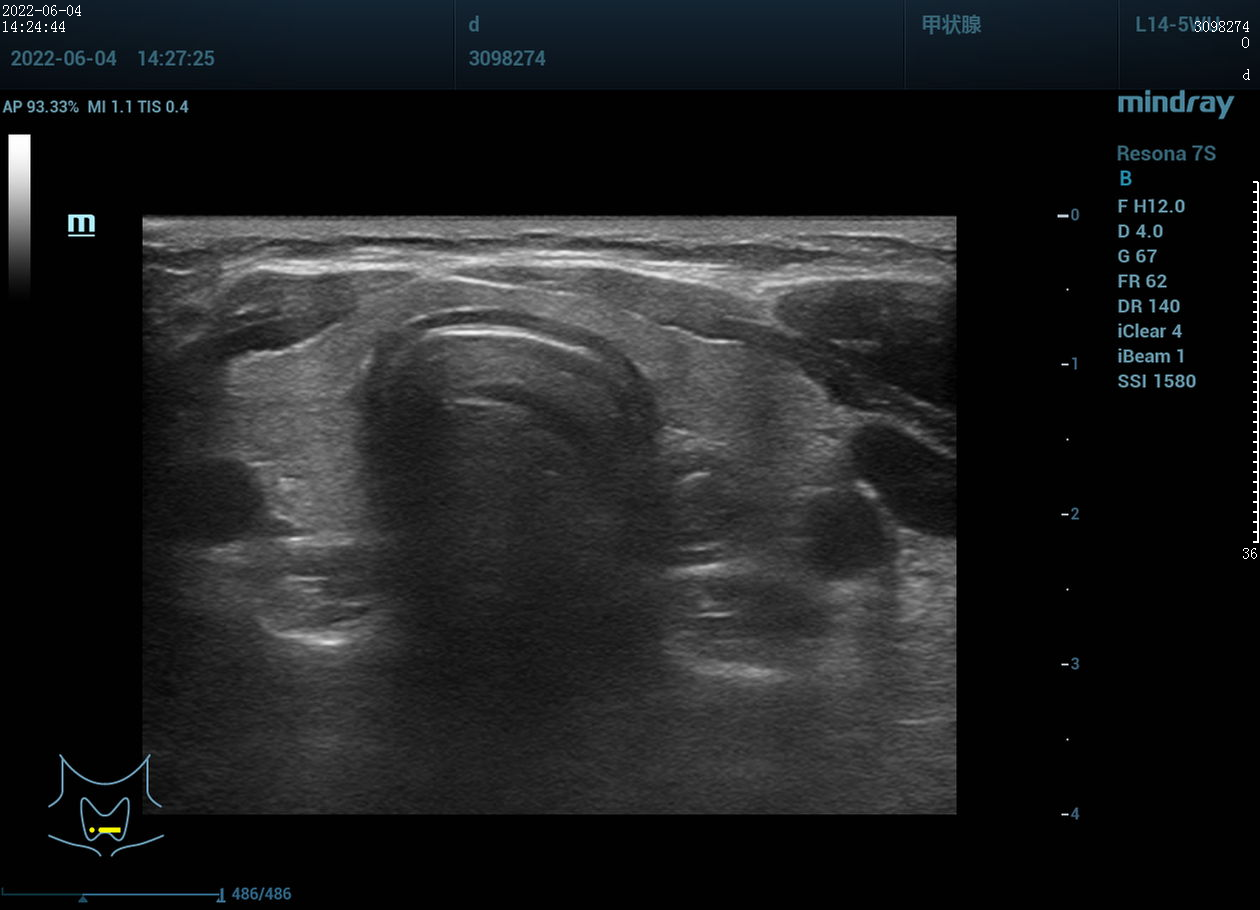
Thyroid and neck sonography.
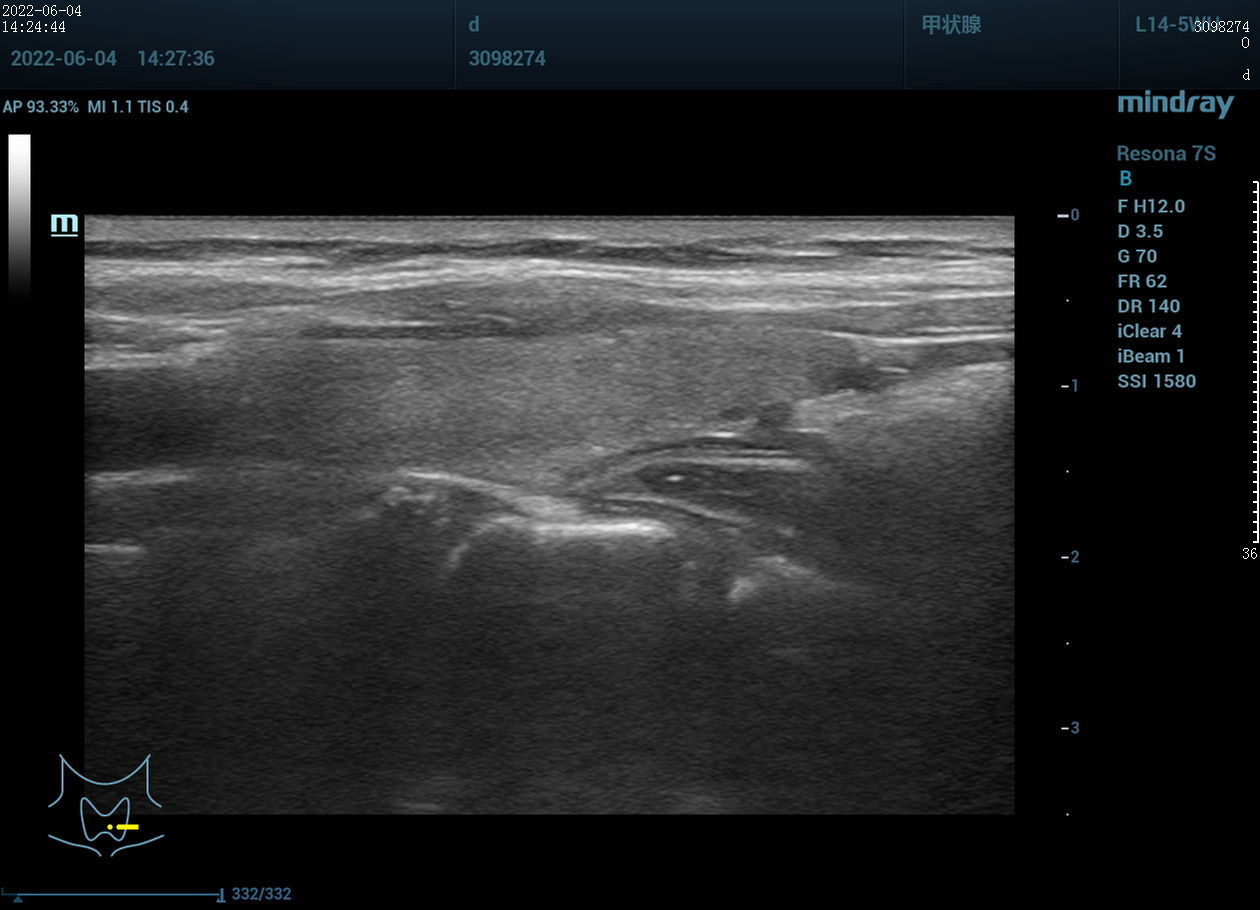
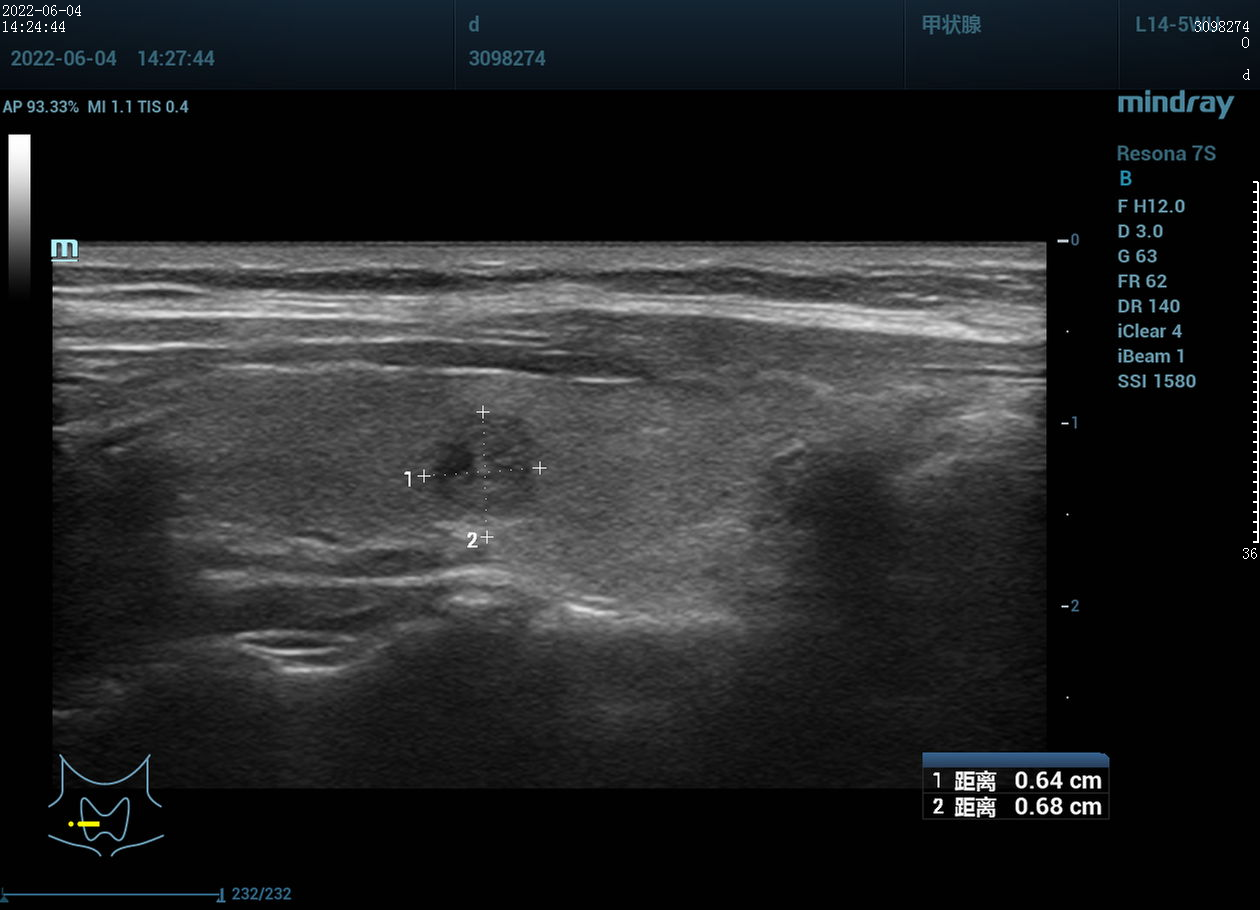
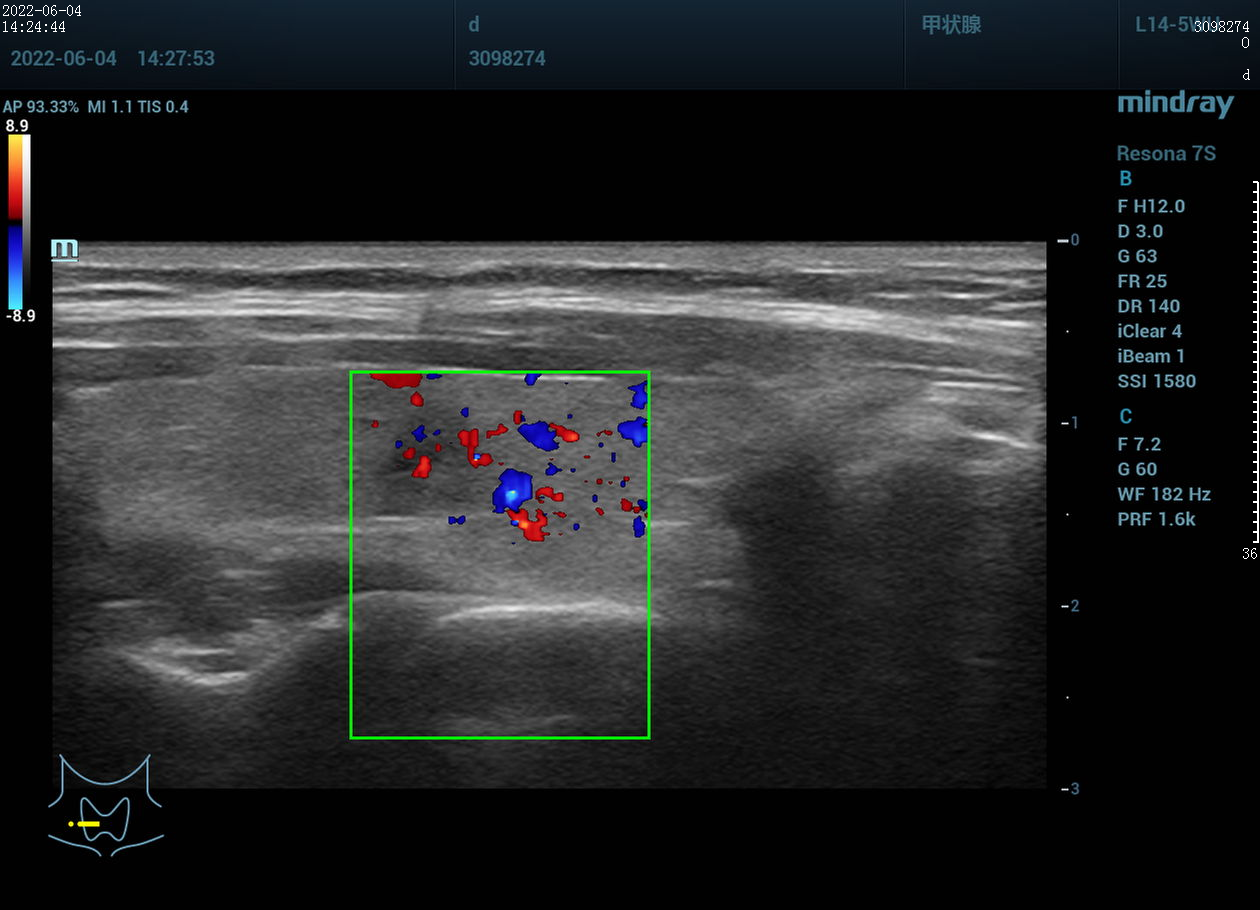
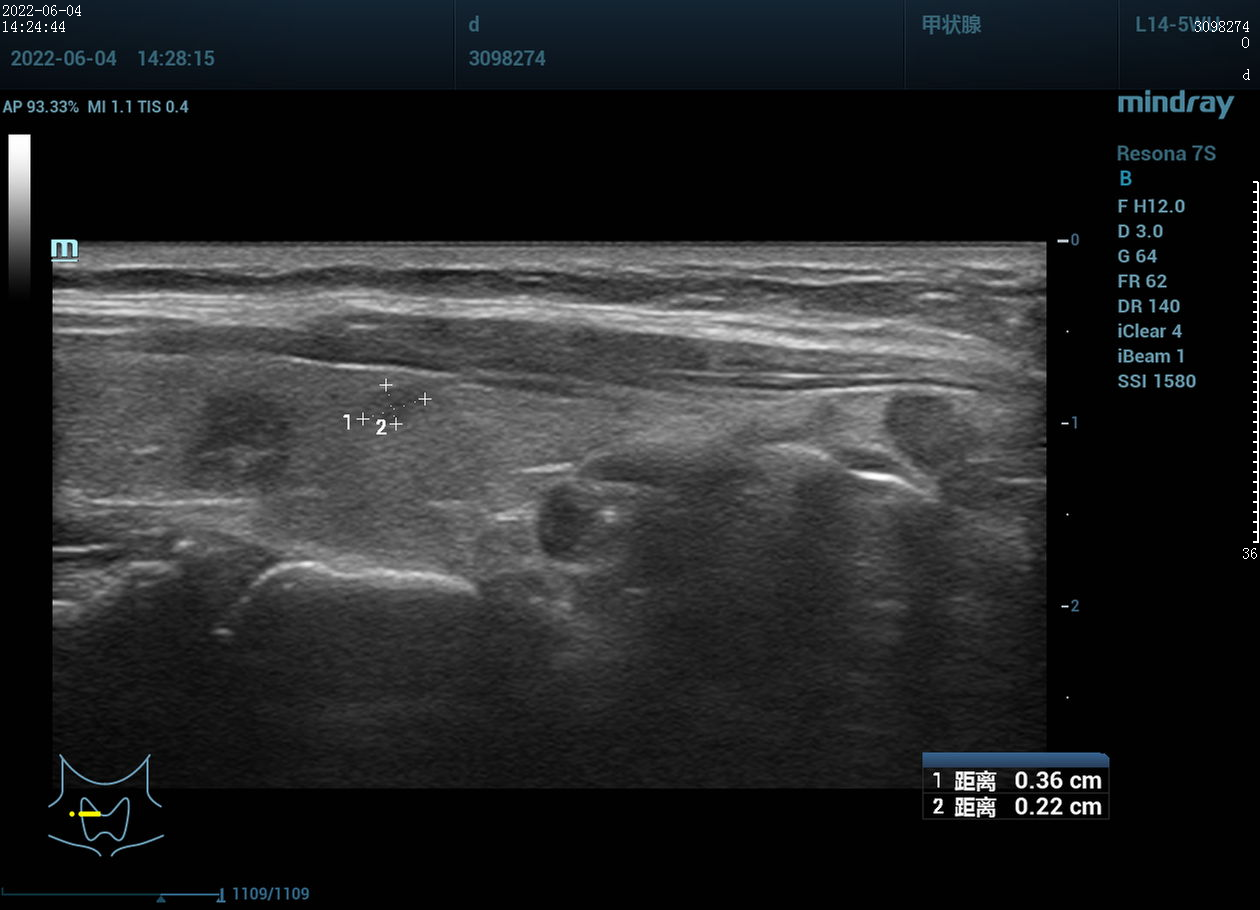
B-mode: images 1, 2, 3 and 5. Colour Doppler: image 4. Transverse: images 1 and 5. Calipers on images 3 and 5.
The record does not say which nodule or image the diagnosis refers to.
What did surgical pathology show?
Malignant.